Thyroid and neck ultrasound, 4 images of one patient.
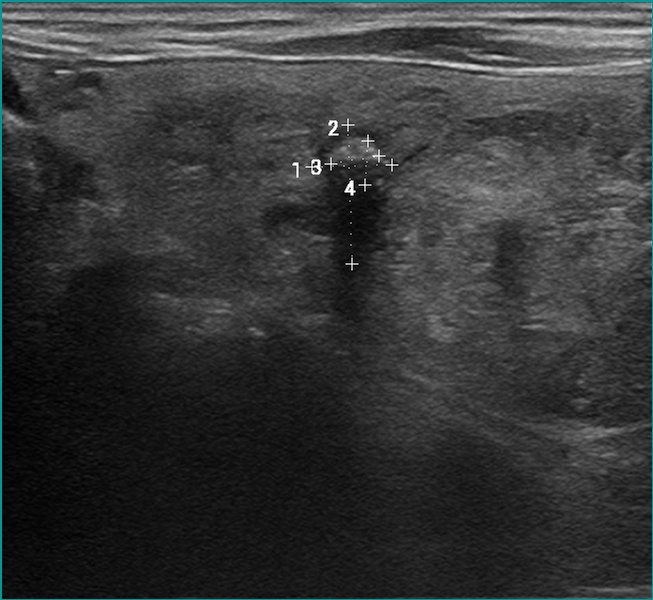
Image 1: B-mode, calipers placed.
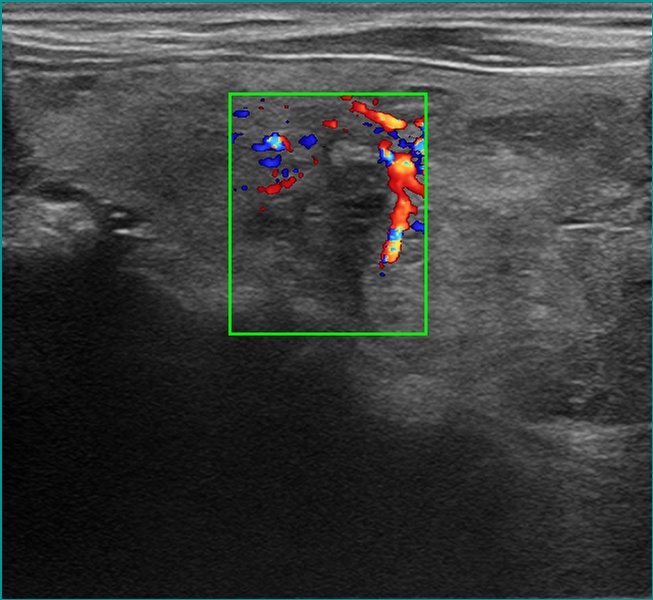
Image 2: Colour Doppler.
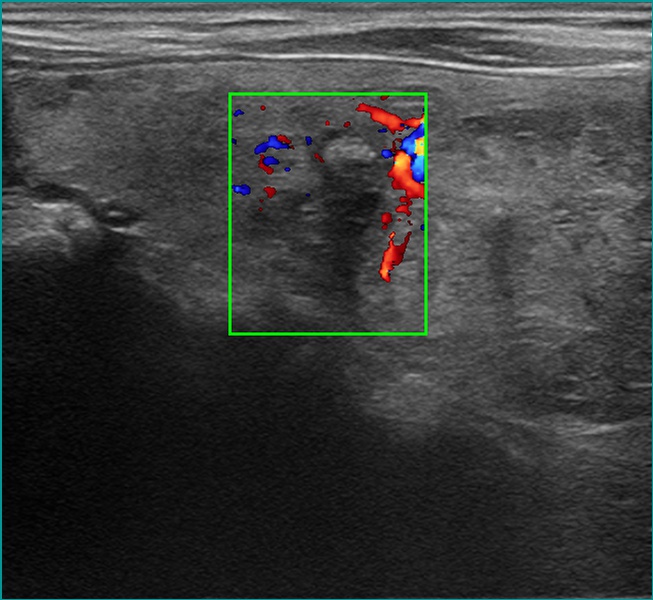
Image 3: Colour Doppler.
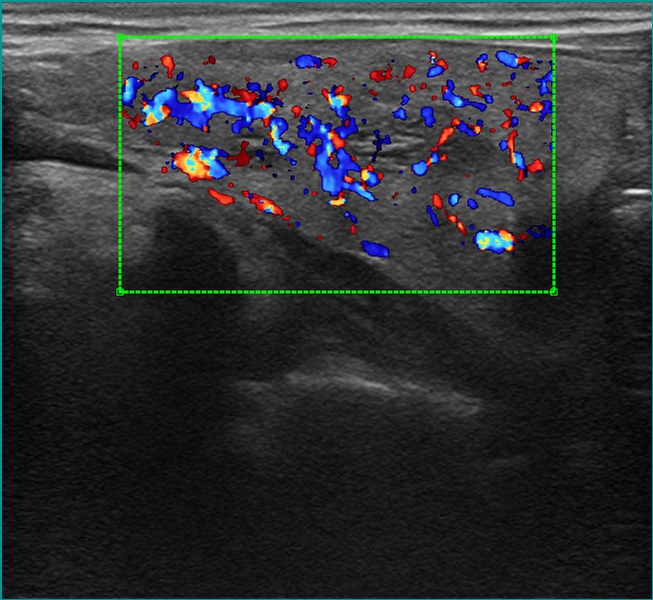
Image 4: Colour Doppler.
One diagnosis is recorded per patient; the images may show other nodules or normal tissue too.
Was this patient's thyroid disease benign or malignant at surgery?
Malignant.